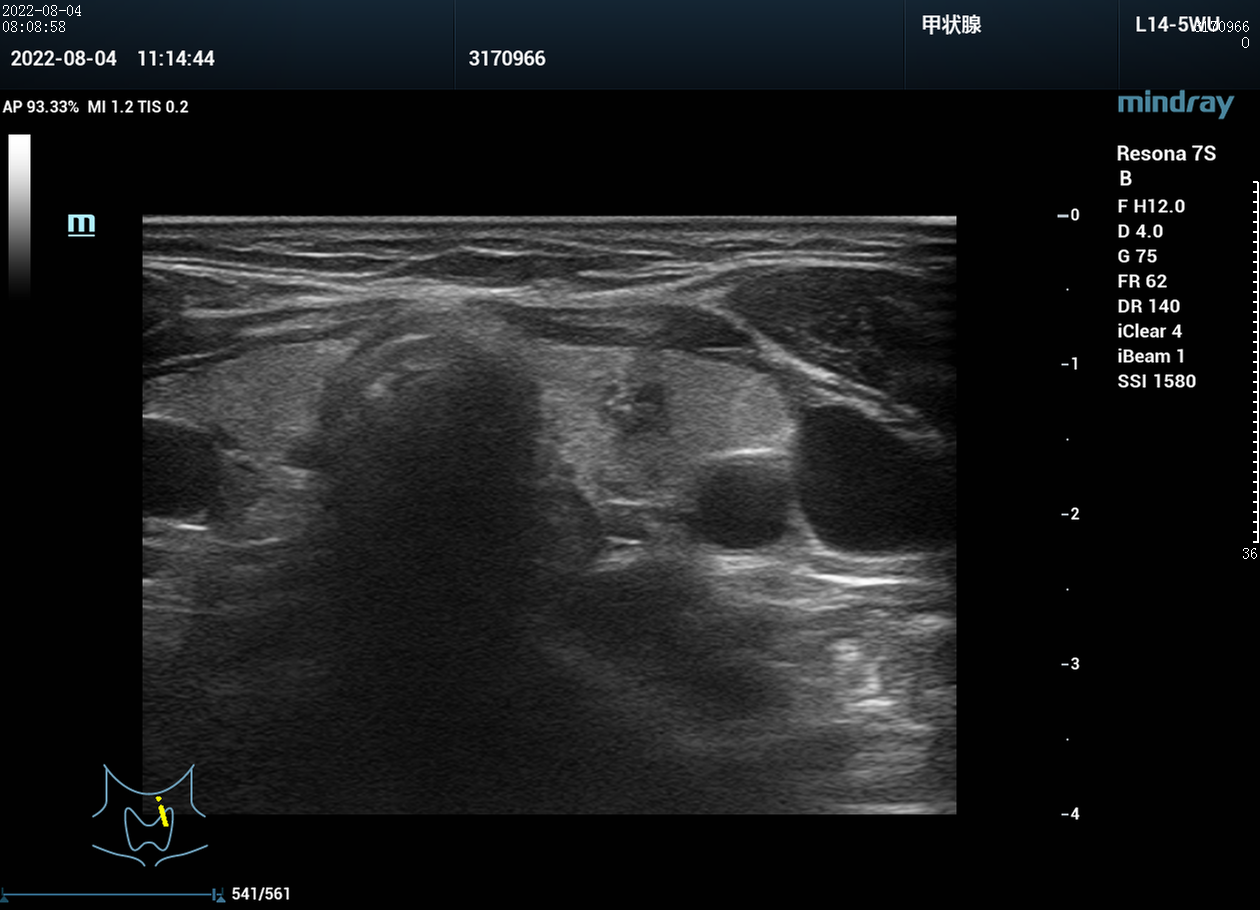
Thyroid ultrasound examination.
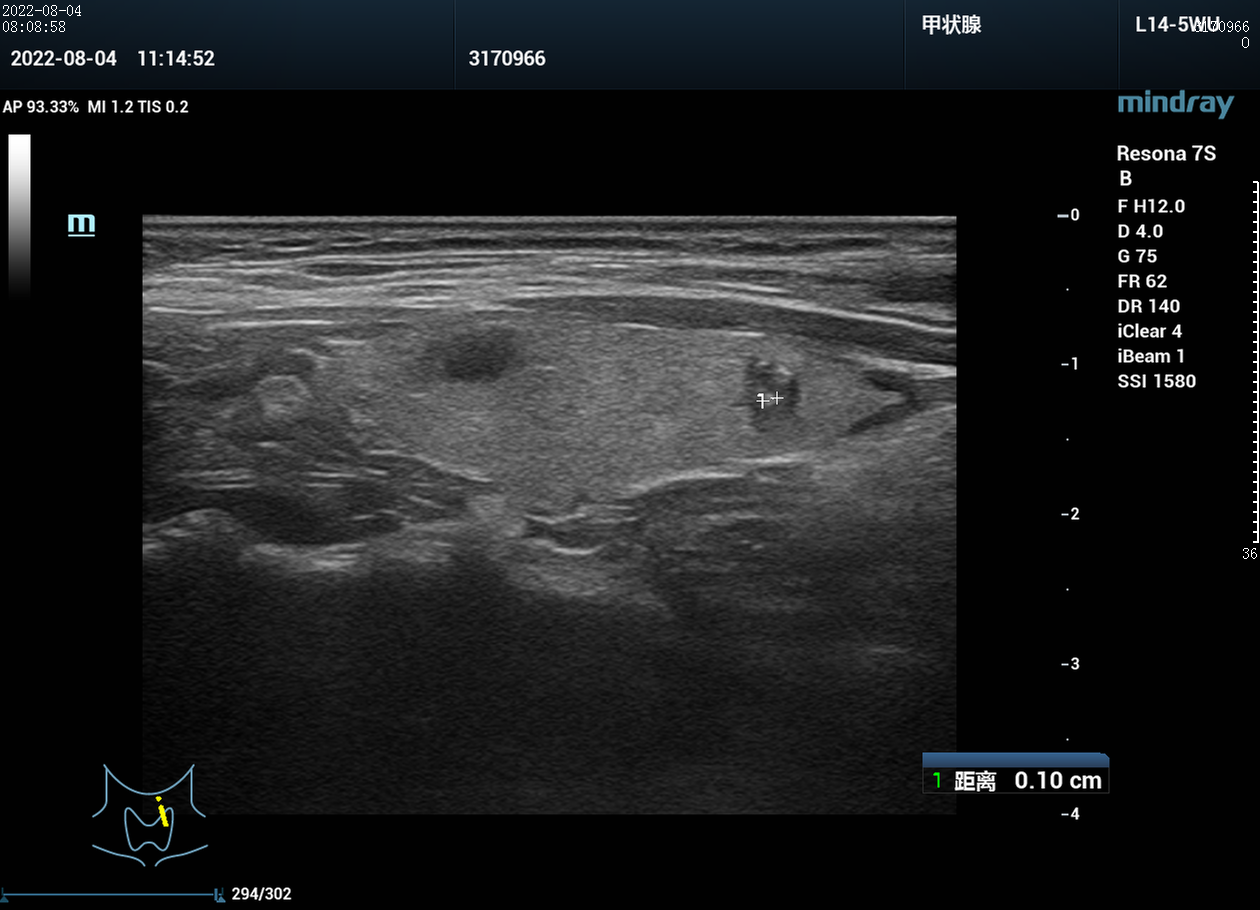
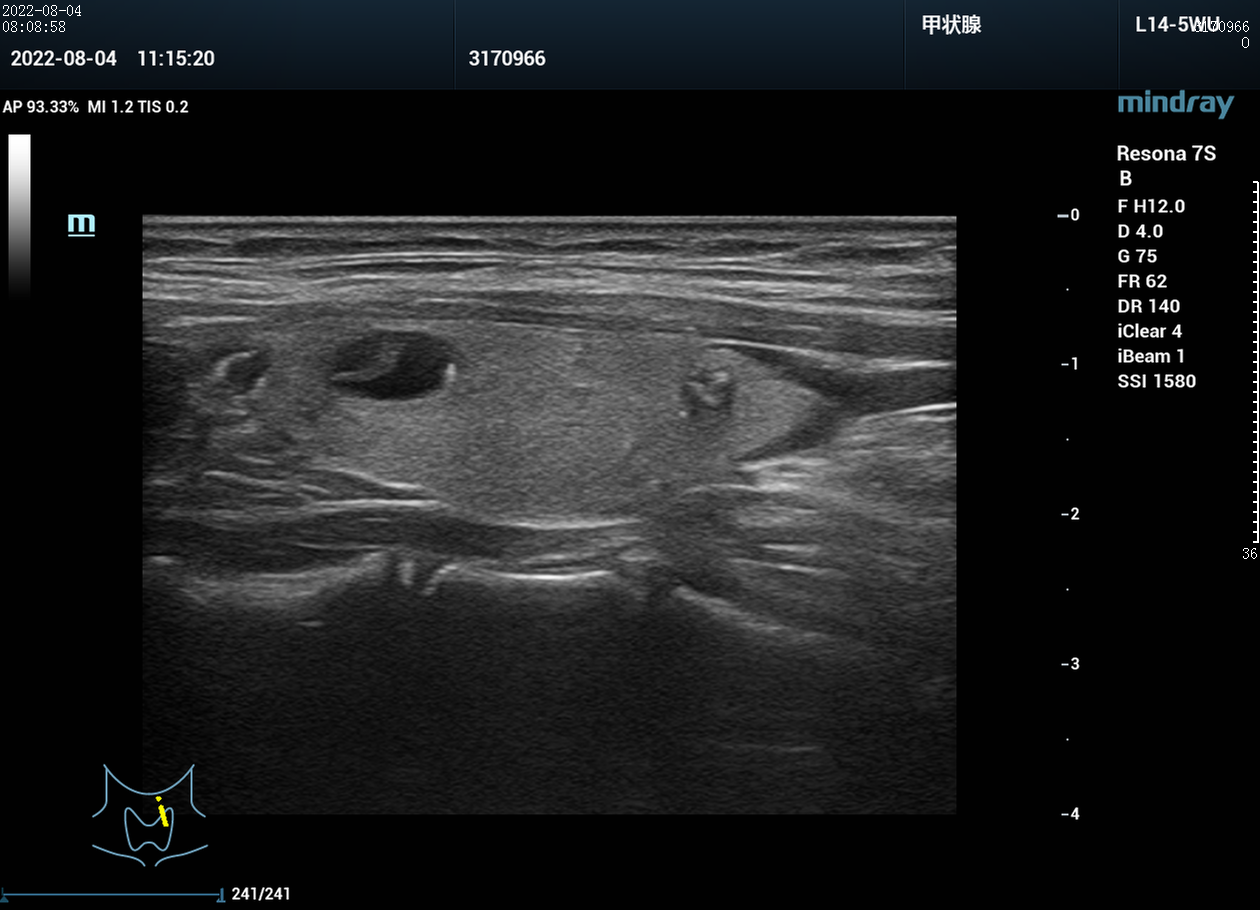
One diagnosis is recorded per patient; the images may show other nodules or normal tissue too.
{"images": [{"image": 1, "mode": "B-mode", "plane": "transverse", "calipers": false}, {"image": 2, "mode": "B-mode", "plane": "longitudinal", "calipers": true}, {"image": 3, "mode": "B-mode", "plane": "longitudinal", "calipers": false}], "surgical_pathology": "malignant"}